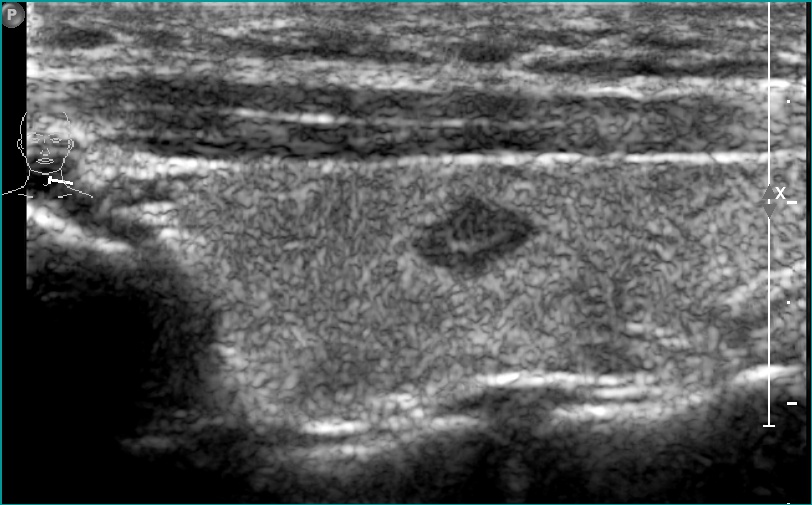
Thyroid and neck sonography.
Image 1: Grey-scale.
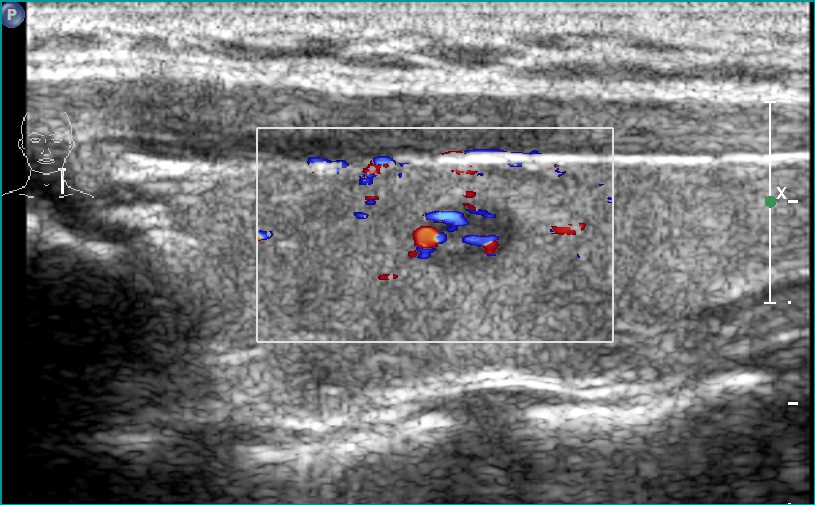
Image 2: Colour flow Doppler, longitudinal.
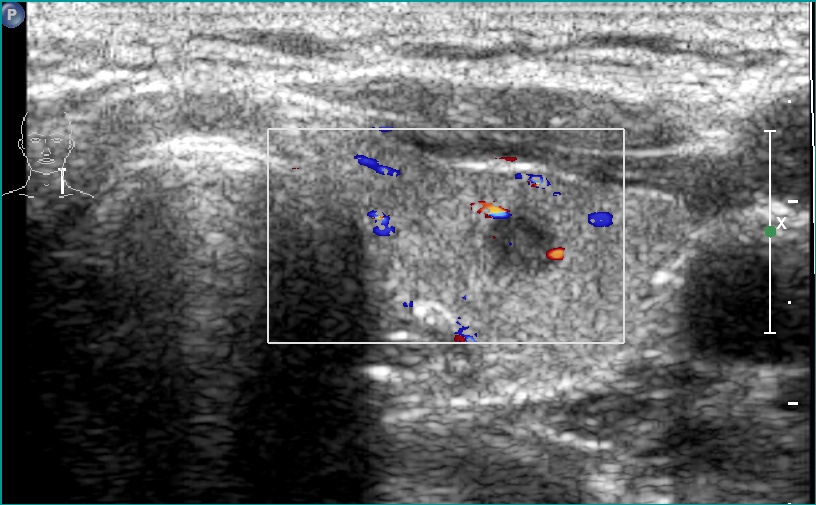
Image 3: Colour flow Doppler.
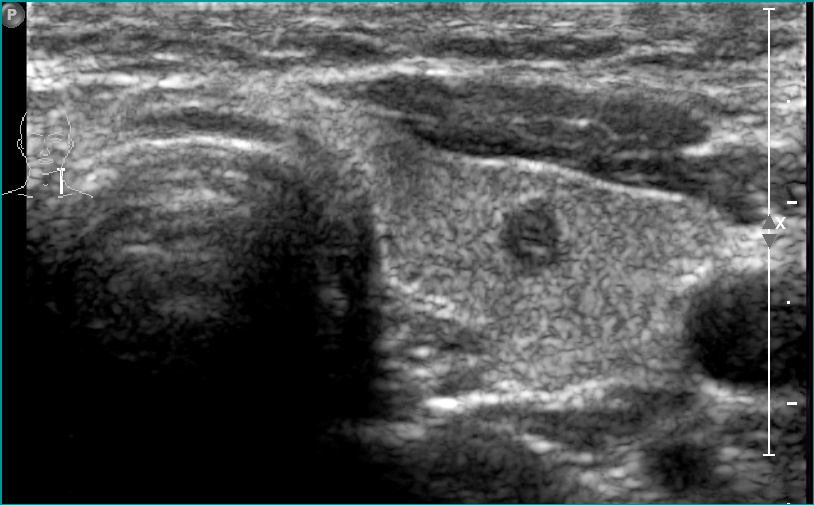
Image 4: Grey-scale.
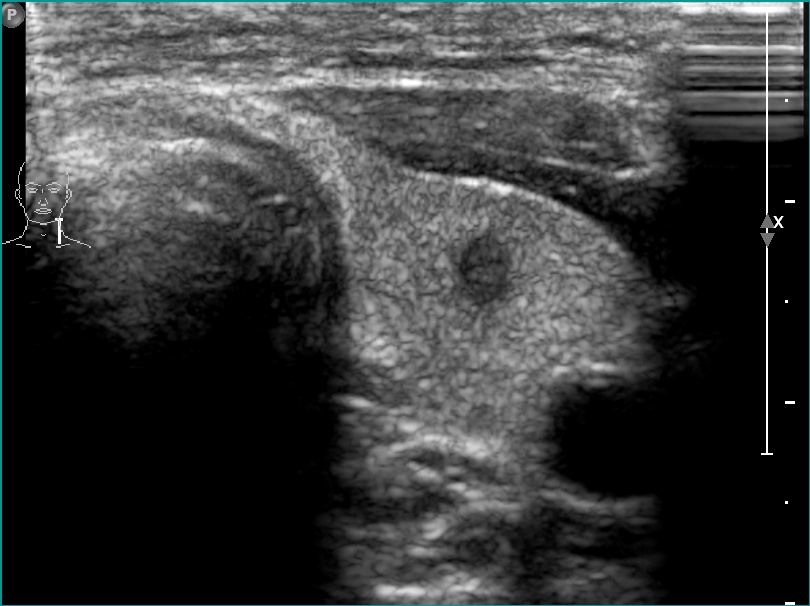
Image 5: Grey-scale.
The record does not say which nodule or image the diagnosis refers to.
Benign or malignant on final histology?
Final histological diagnosis after thyroidectomy: malignant.